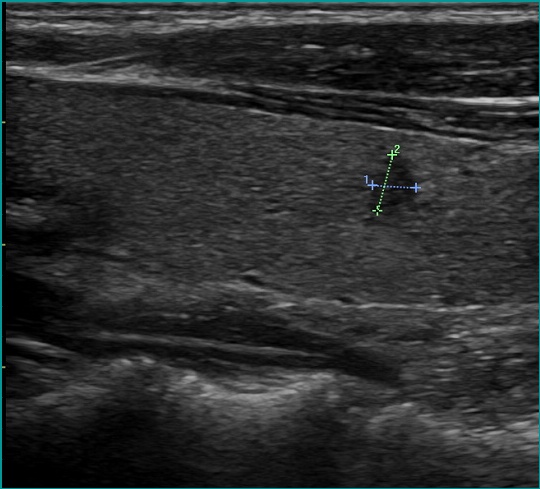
Thyroid sonography.
Image 1: Grey-scale, longitudinal, with calipers.
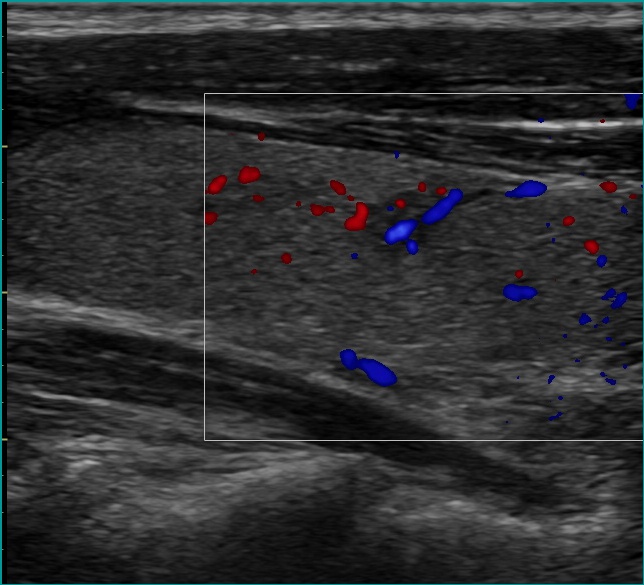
Image 2: Colour Doppler, longitudinal.
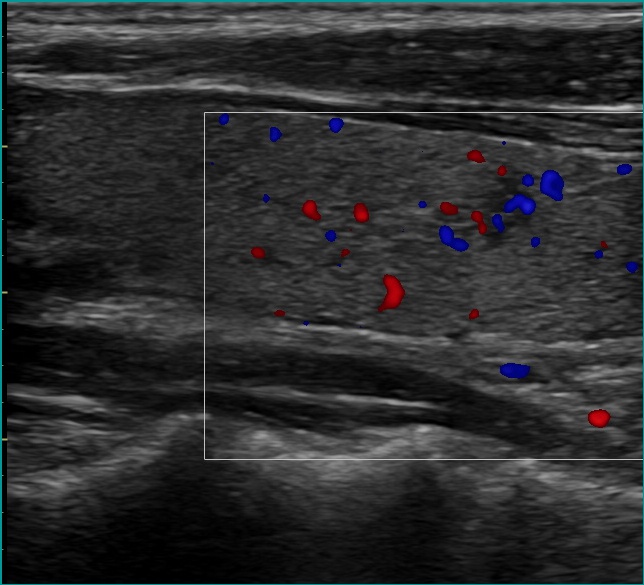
Image 3: Colour Doppler, longitudinal.
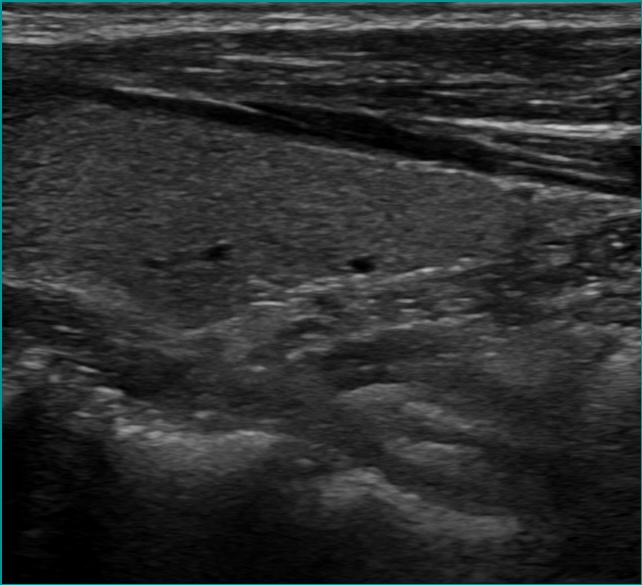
Image 4: Grey-scale, longitudinal.
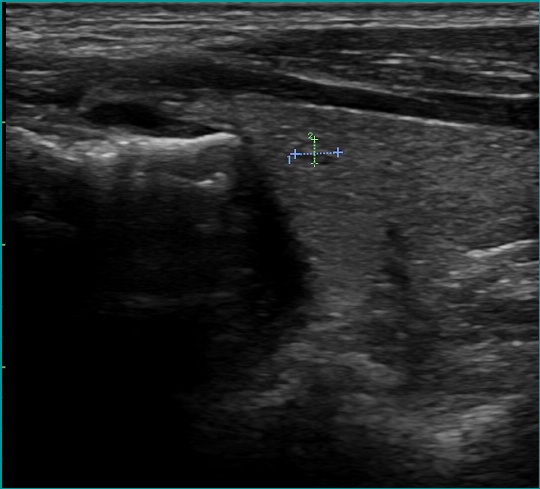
Image 5: Grey-scale, transverse, with calipers.
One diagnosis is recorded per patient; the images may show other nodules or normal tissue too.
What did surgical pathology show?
Malignant.